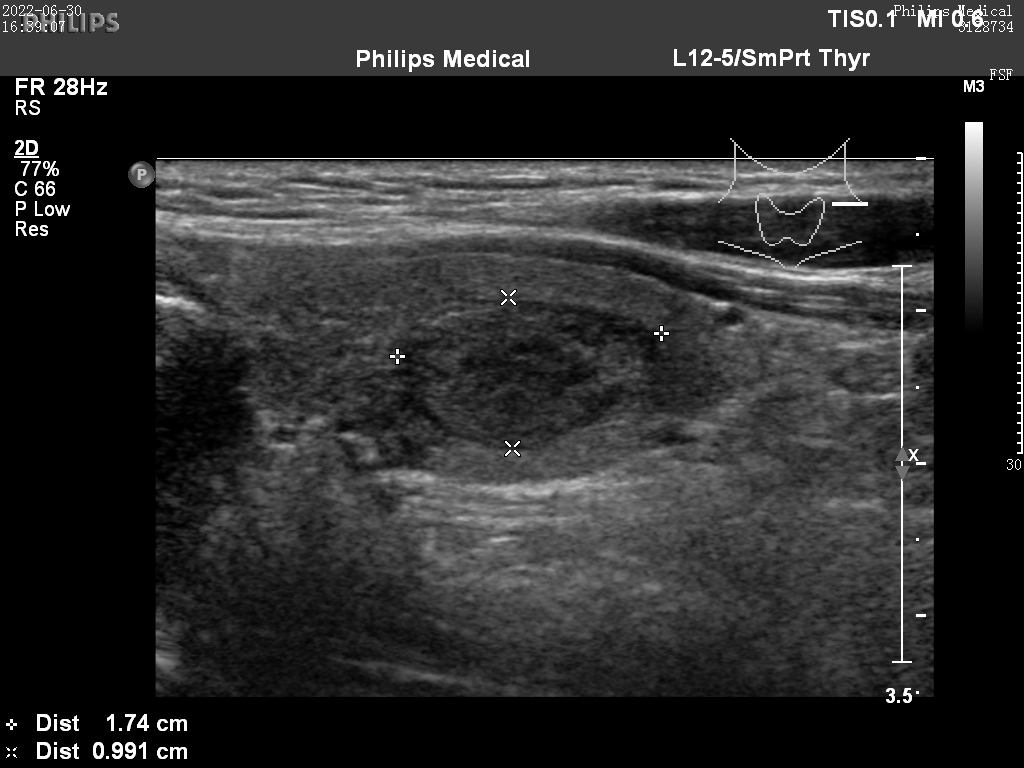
Neck ultrasound for thyroid disease.
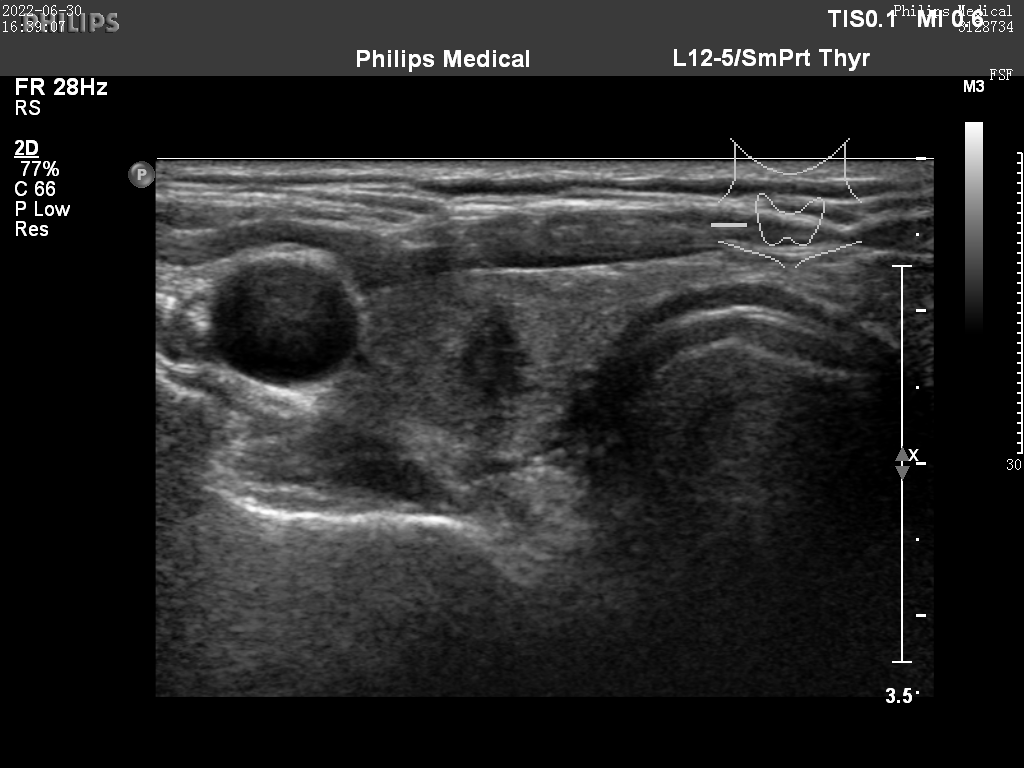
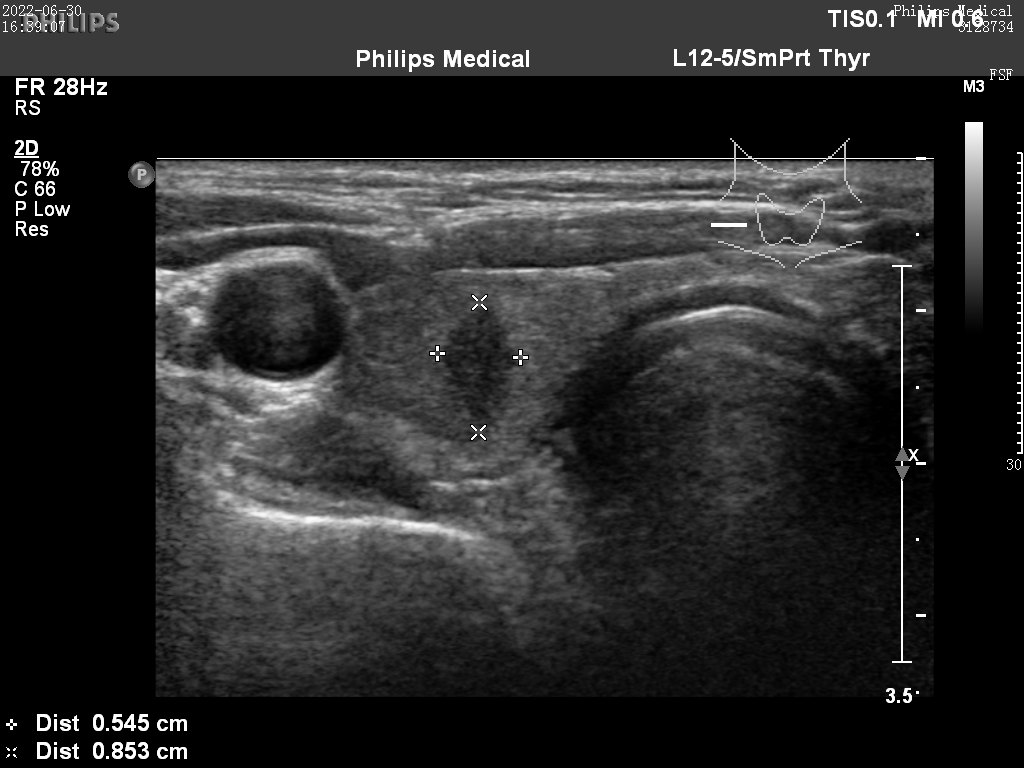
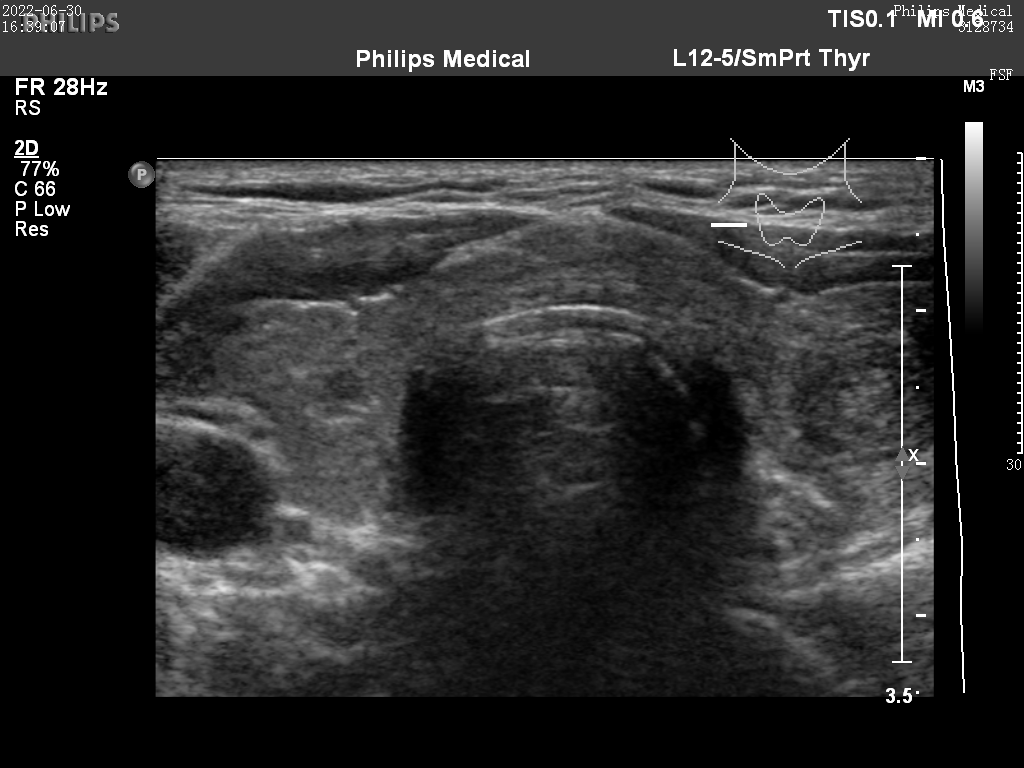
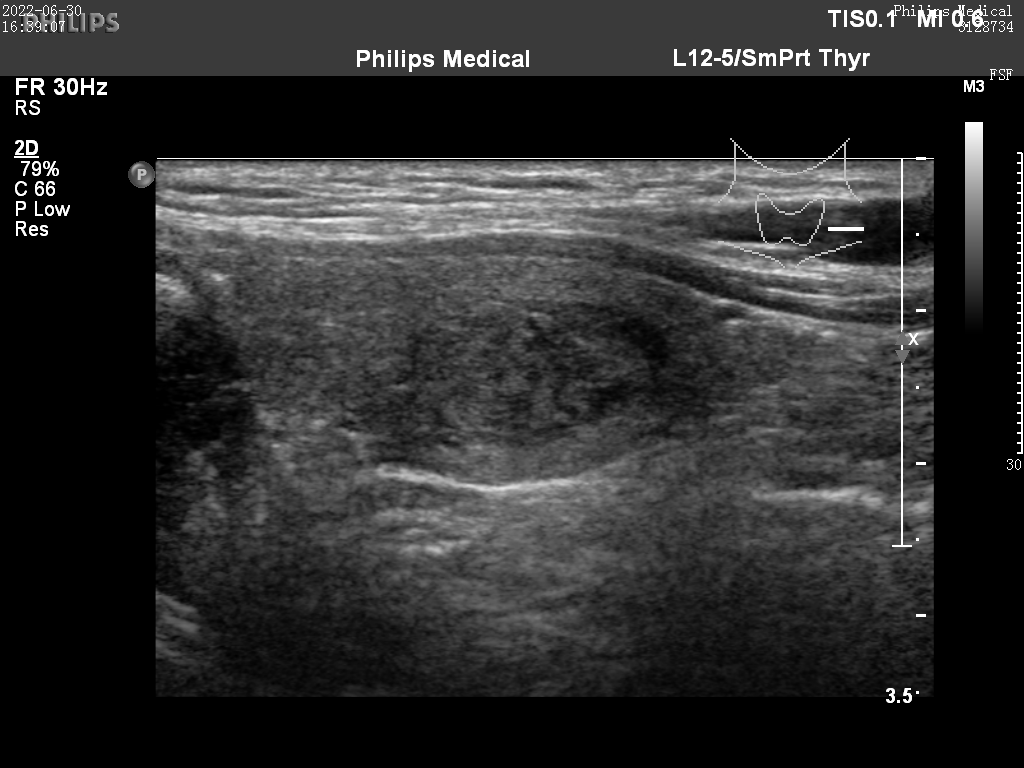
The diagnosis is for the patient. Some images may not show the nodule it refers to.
{"images": [{"image": 1, "mode": "B-mode", "plane": null, "calipers": true}, {"image": 2, "mode": "B-mode", "plane": "transverse", "calipers": false}, {"image": 3, "mode": "B-mode", "plane": "transverse", "calipers": true}, {"image": 4, "mode": "B-mode", "plane": "transverse", "calipers": false}, {"image": 5, "mode": "B-mode", "plane": null, "calipers": false}], "surgical_pathology": "malignant"}